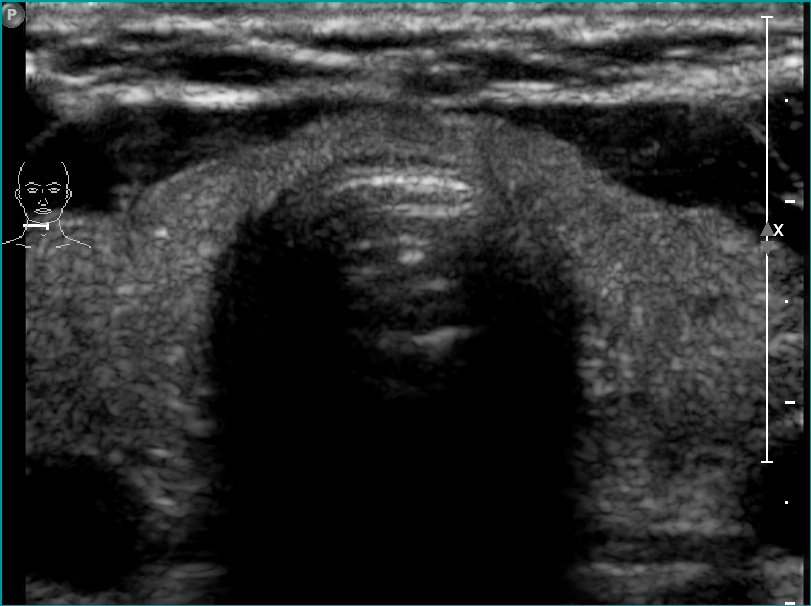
Ultrasound of the thyroid gland.
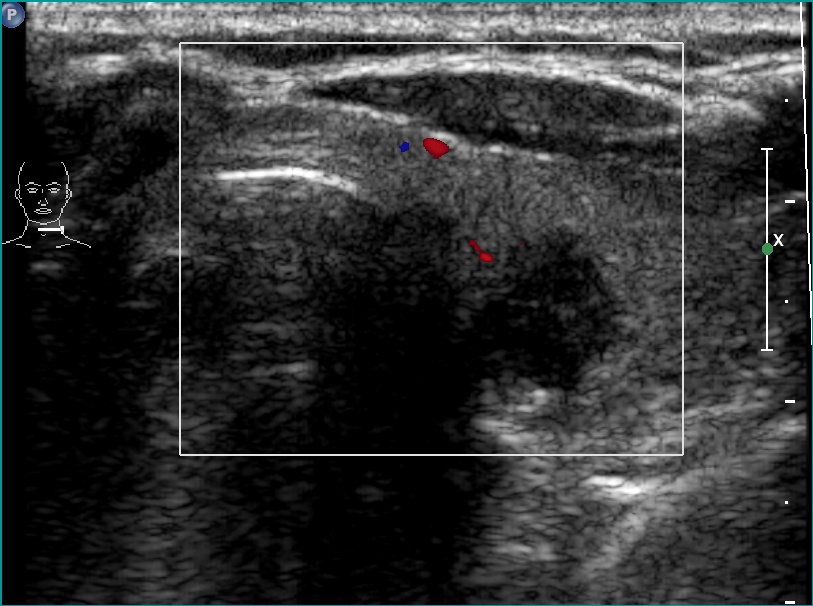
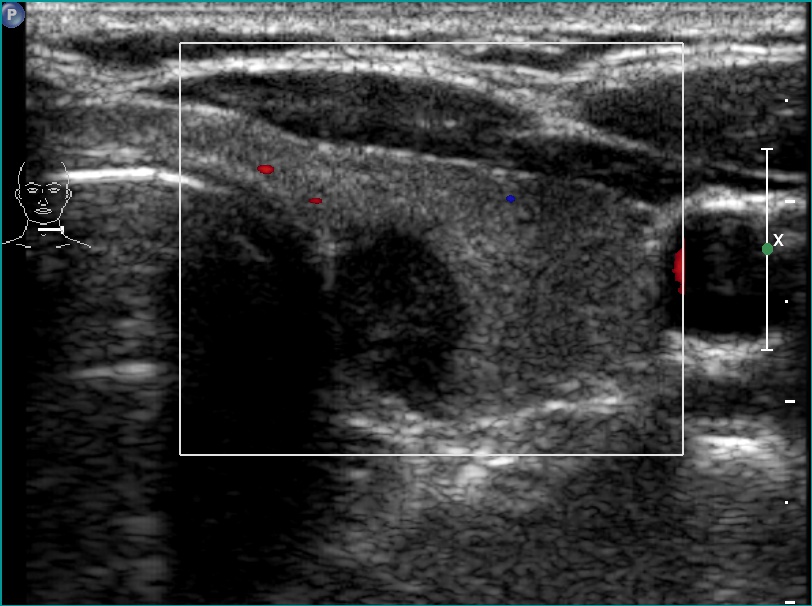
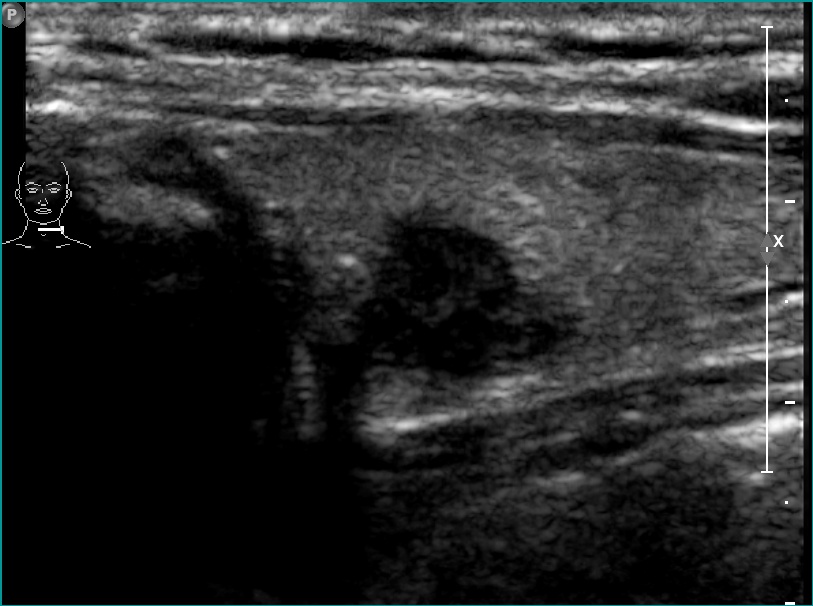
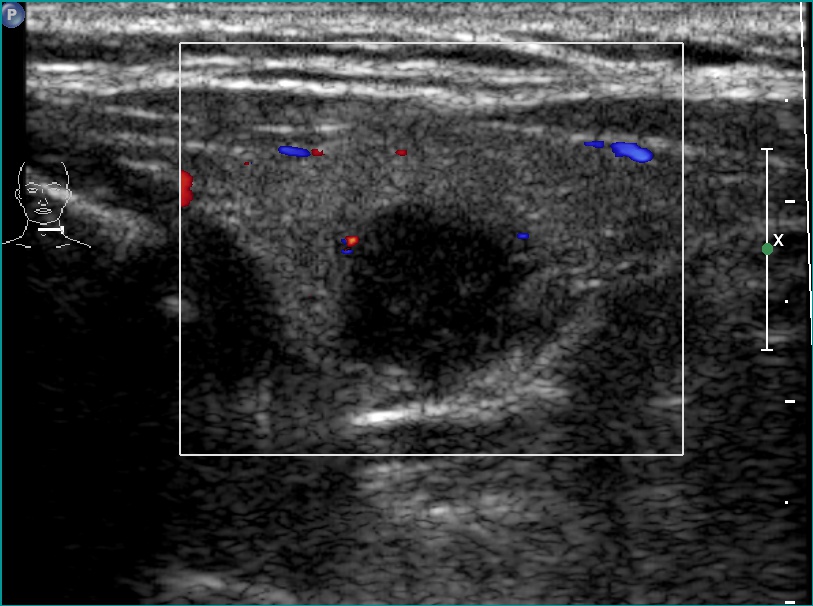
Grey-scale: images 1 and 4. Colour flow Doppler: image 5. Doppler: images 2 and 3. Transverse: all images. No calipers are shown.
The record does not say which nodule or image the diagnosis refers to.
Surgical histology: malignant.